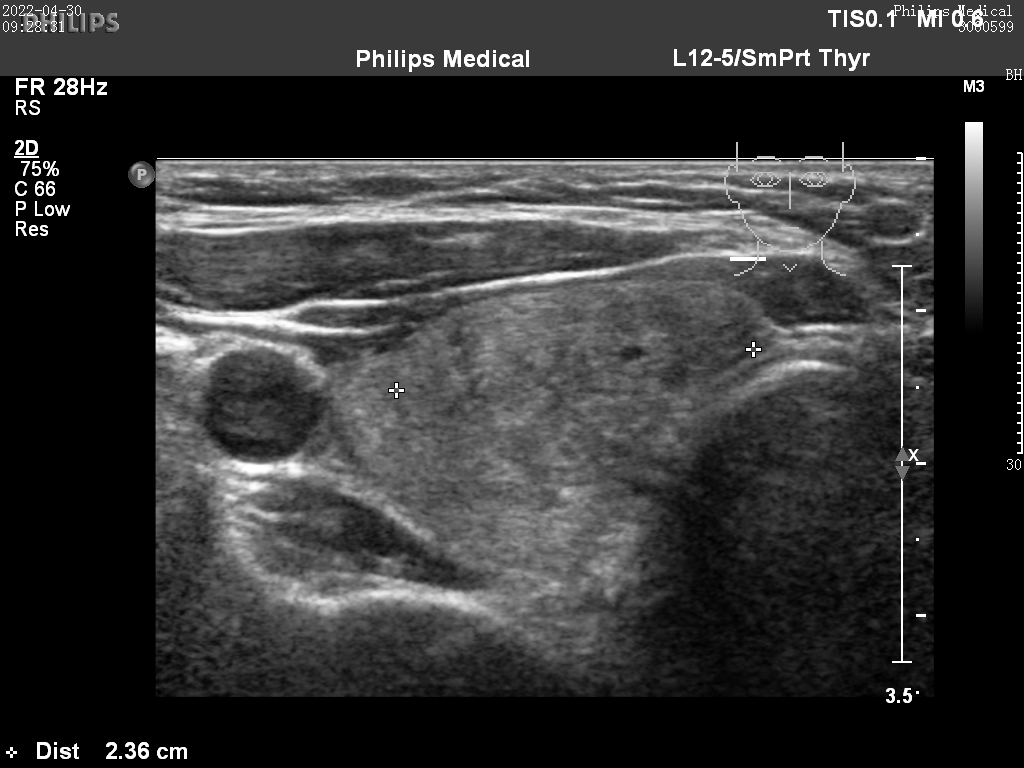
Thyroid sonography.
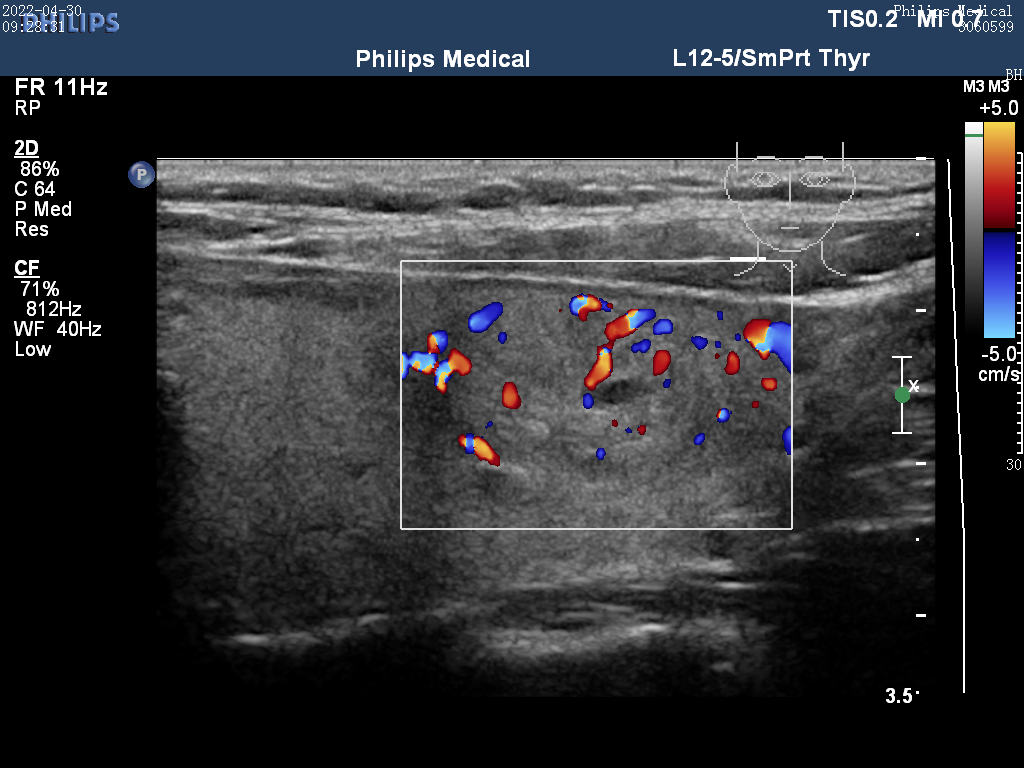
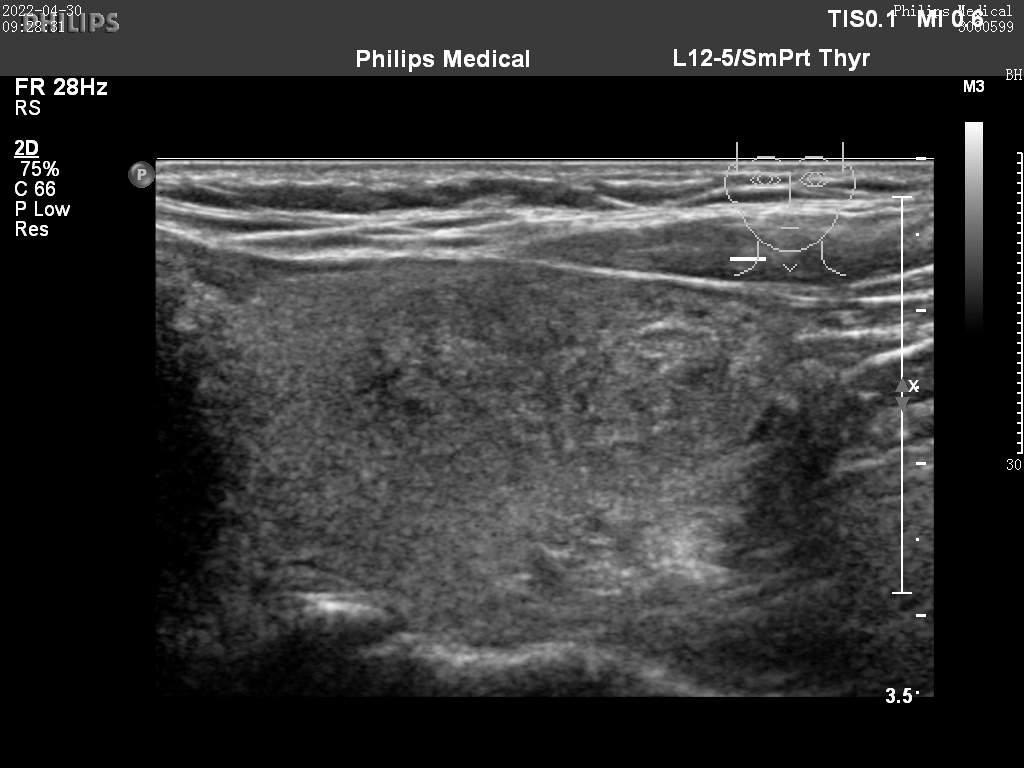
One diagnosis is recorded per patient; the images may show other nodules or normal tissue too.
{"images": [{"image": 1, "mode": "B-mode", "plane": "transverse", "calipers": true}, {"image": 2, "mode": "colour Doppler", "plane": null, "calipers": false}, {"image": 3, "mode": "B-mode", "plane": null, "calipers": false}], "surgical_pathology": "benign"}